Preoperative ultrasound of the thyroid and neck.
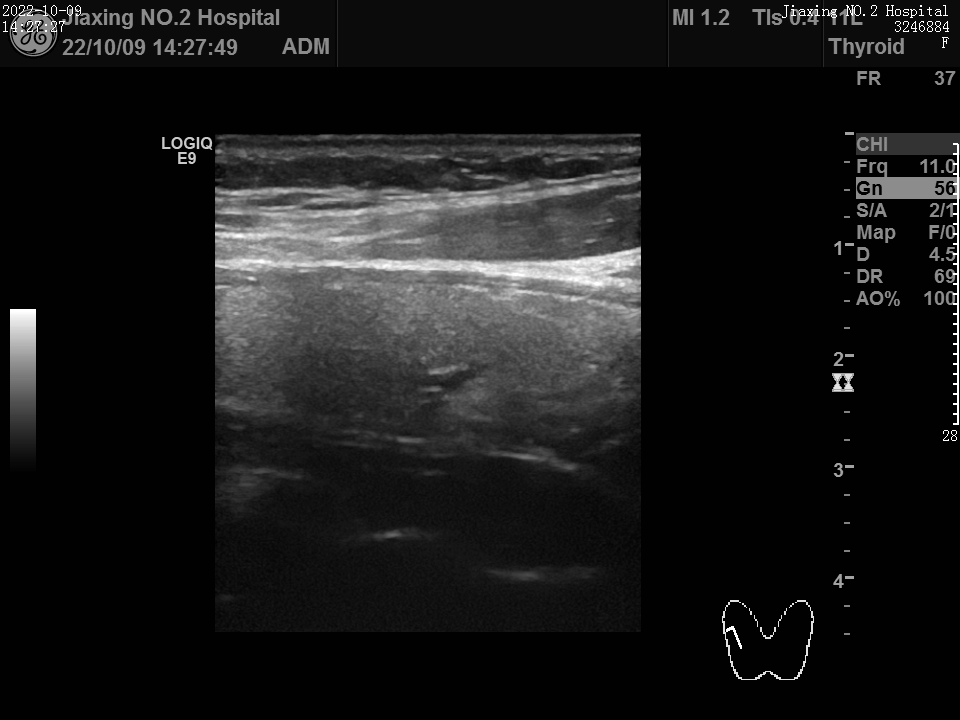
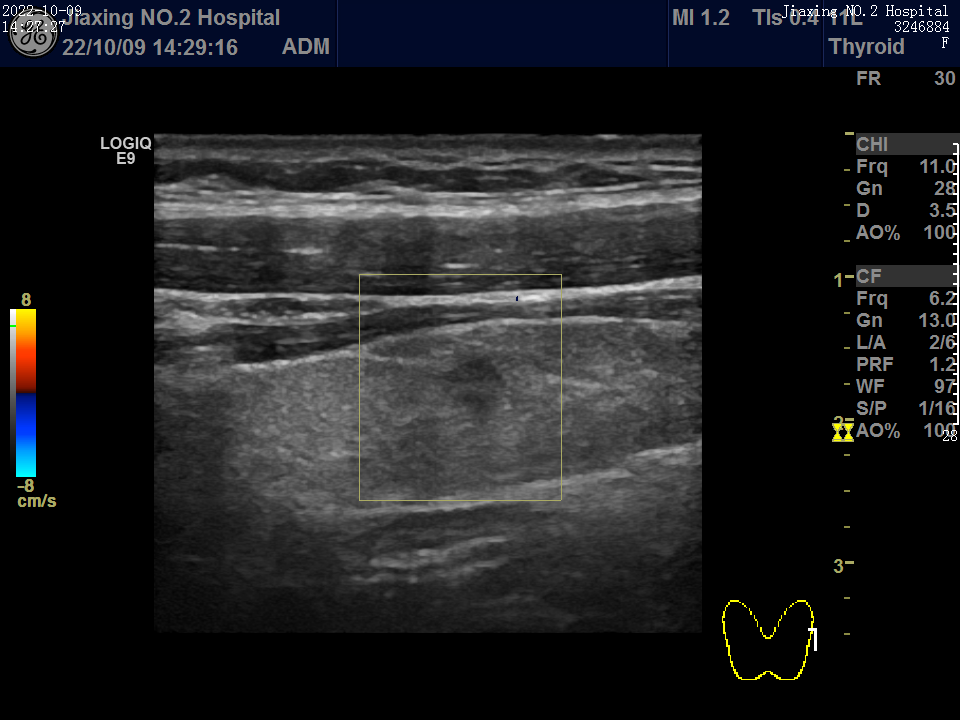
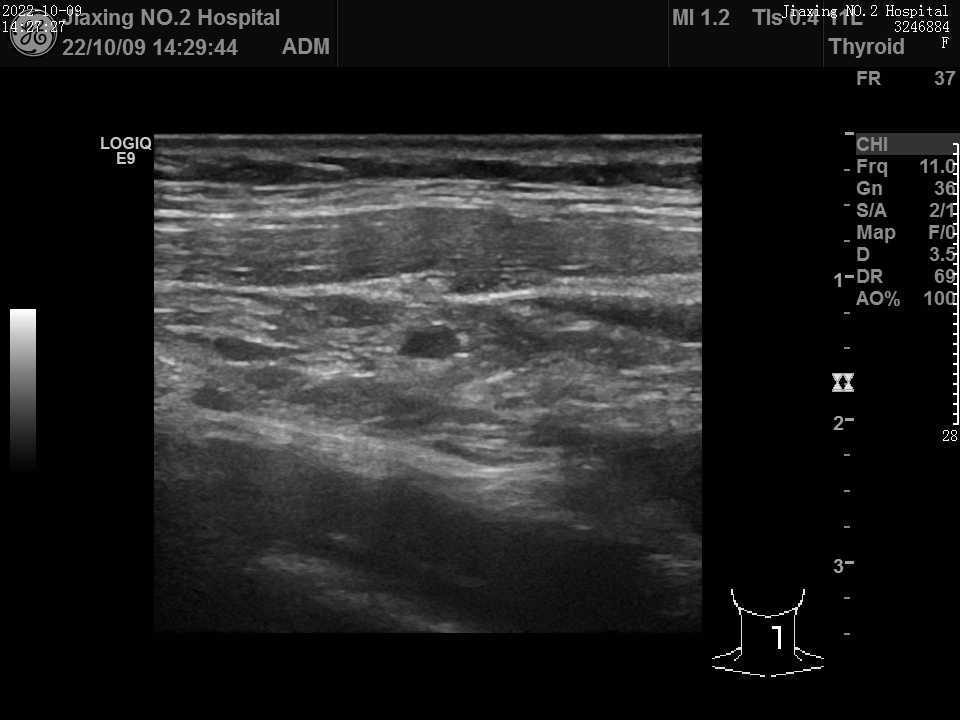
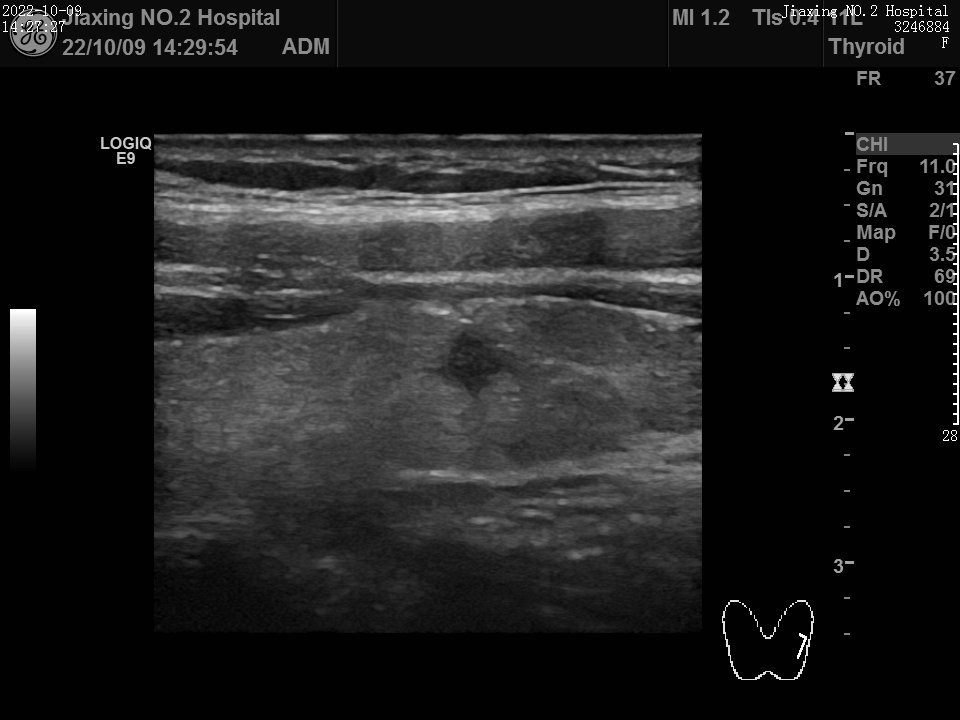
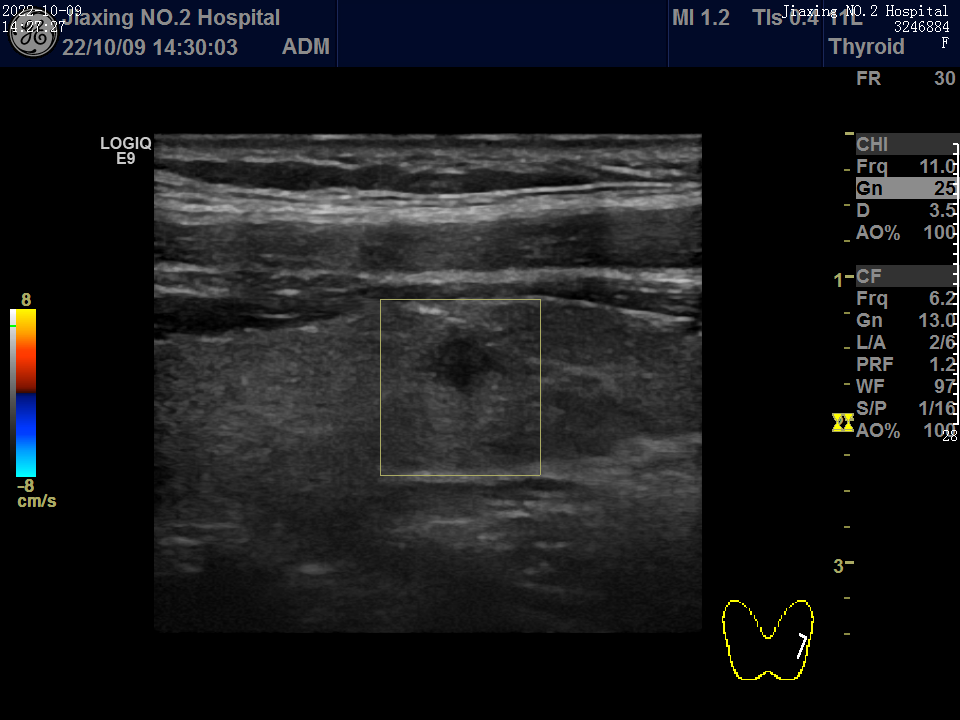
B-mode: images 1, 3 and 4. Colour flow Doppler: images 2 and 5. Longitudinal: image 1. No calipers are shown.
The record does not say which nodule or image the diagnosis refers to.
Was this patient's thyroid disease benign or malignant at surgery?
Malignant.